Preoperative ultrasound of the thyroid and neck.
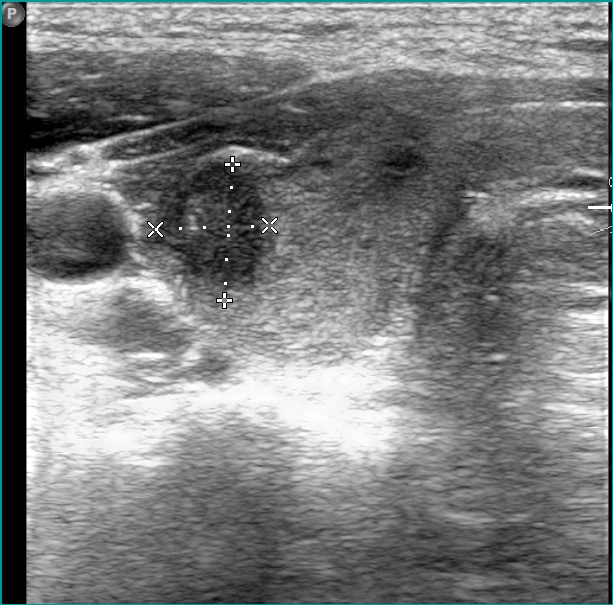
Image 1: B-mode, transverse, with calipers.
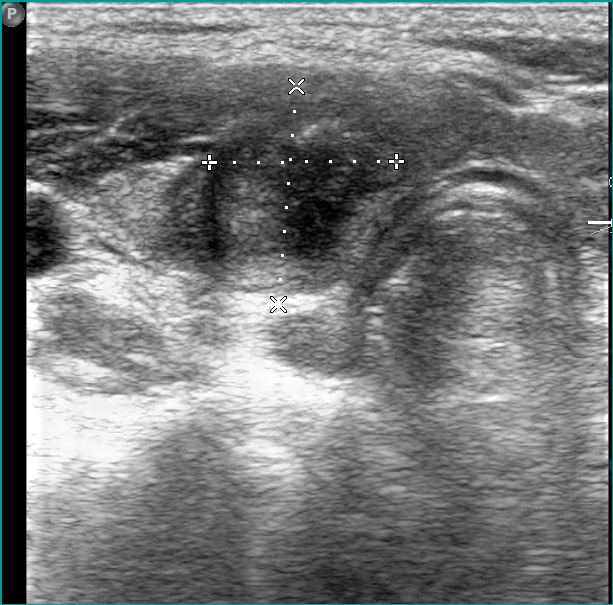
Image 2: B-mode, transverse, with calipers.
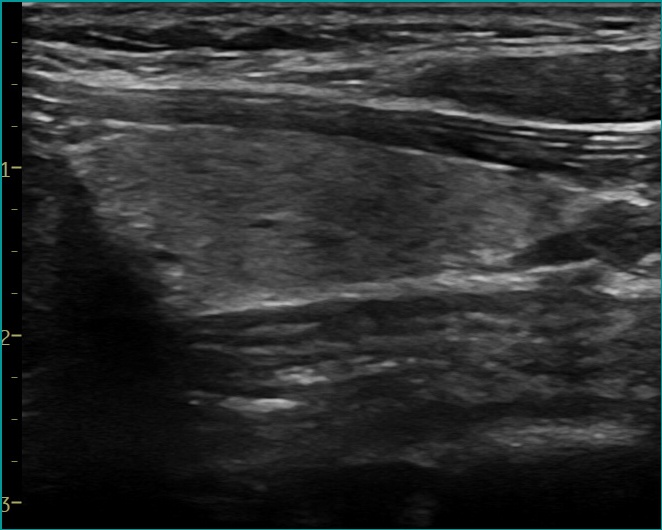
Image 3: B-mode, longitudinal.
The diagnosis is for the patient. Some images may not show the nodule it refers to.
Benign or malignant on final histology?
Surgical histology: malignant.